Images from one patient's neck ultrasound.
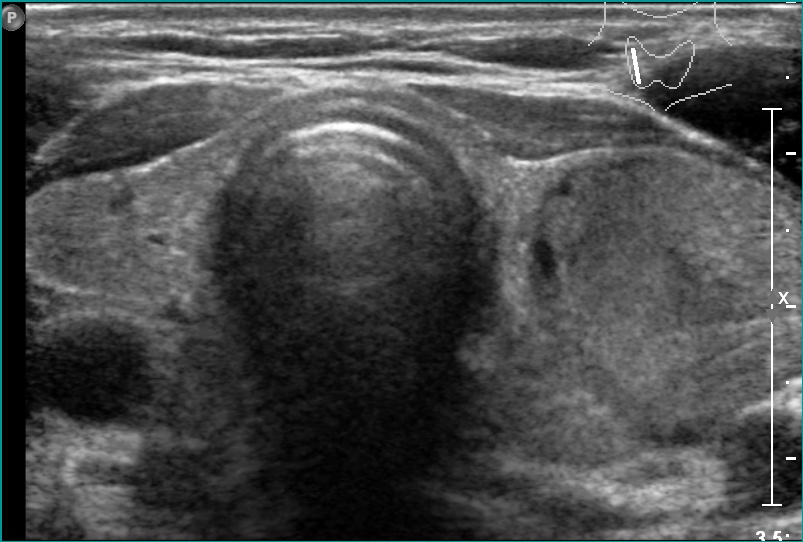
Image 1: Grey-scale, transverse.
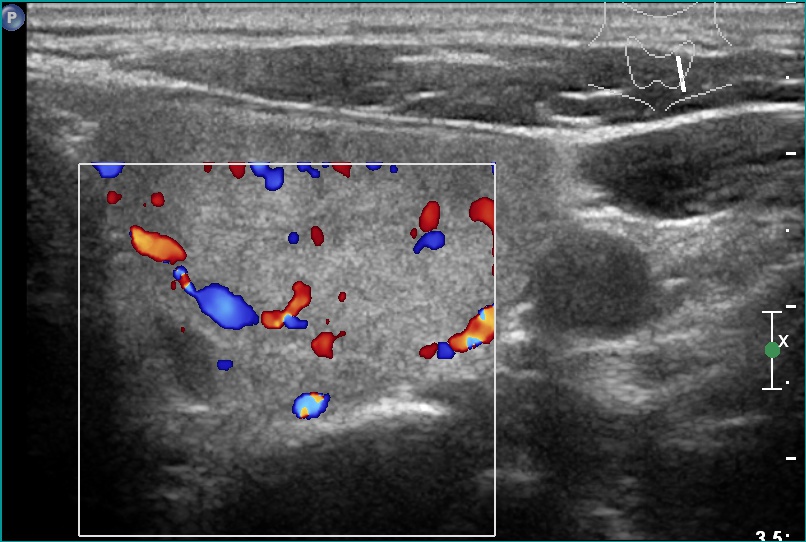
Image 2: Colour Doppler.
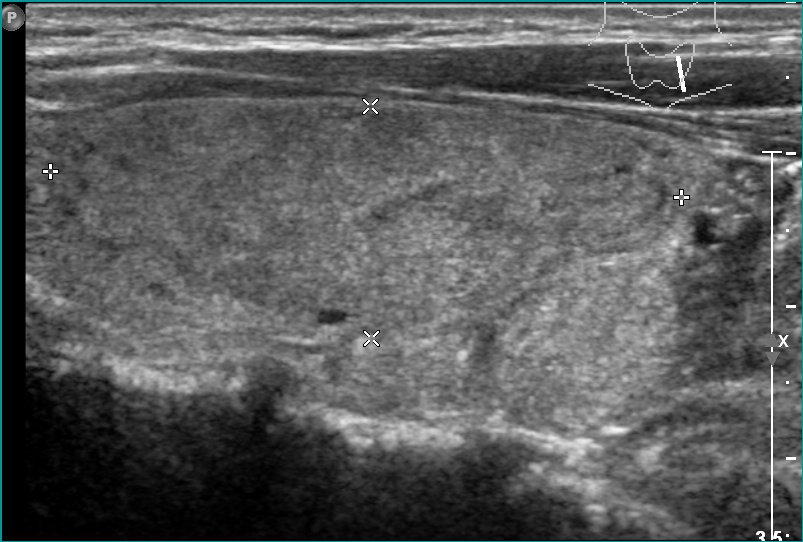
Image 3: Grey-scale, longitudinal, with calipers.
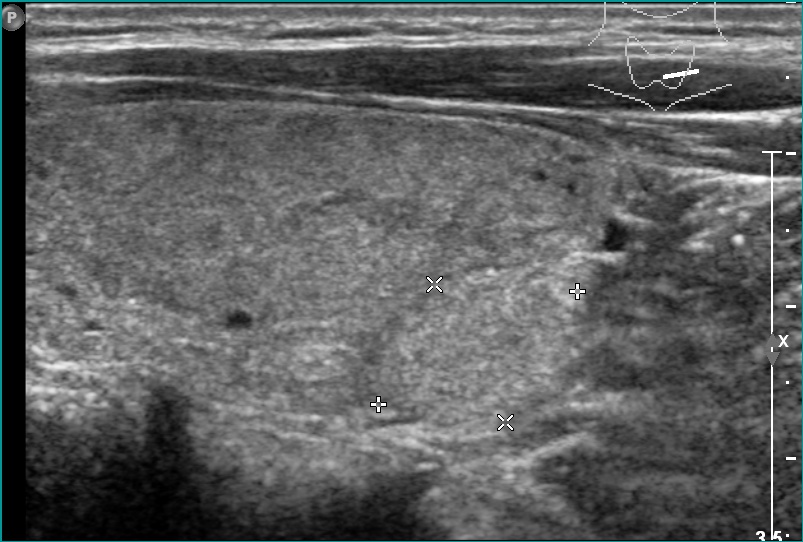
Image 4: Grey-scale, transverse, with calipers.
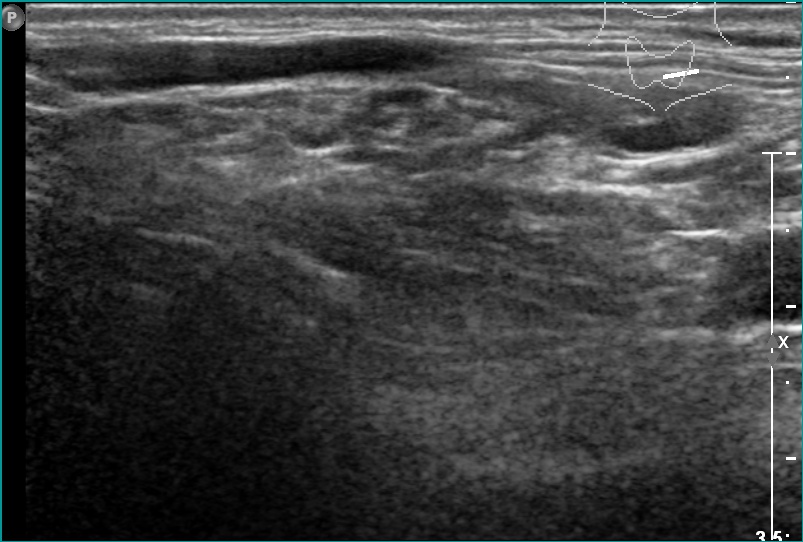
Image 5: Grey-scale.
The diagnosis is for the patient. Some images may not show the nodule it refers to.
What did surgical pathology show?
Benign.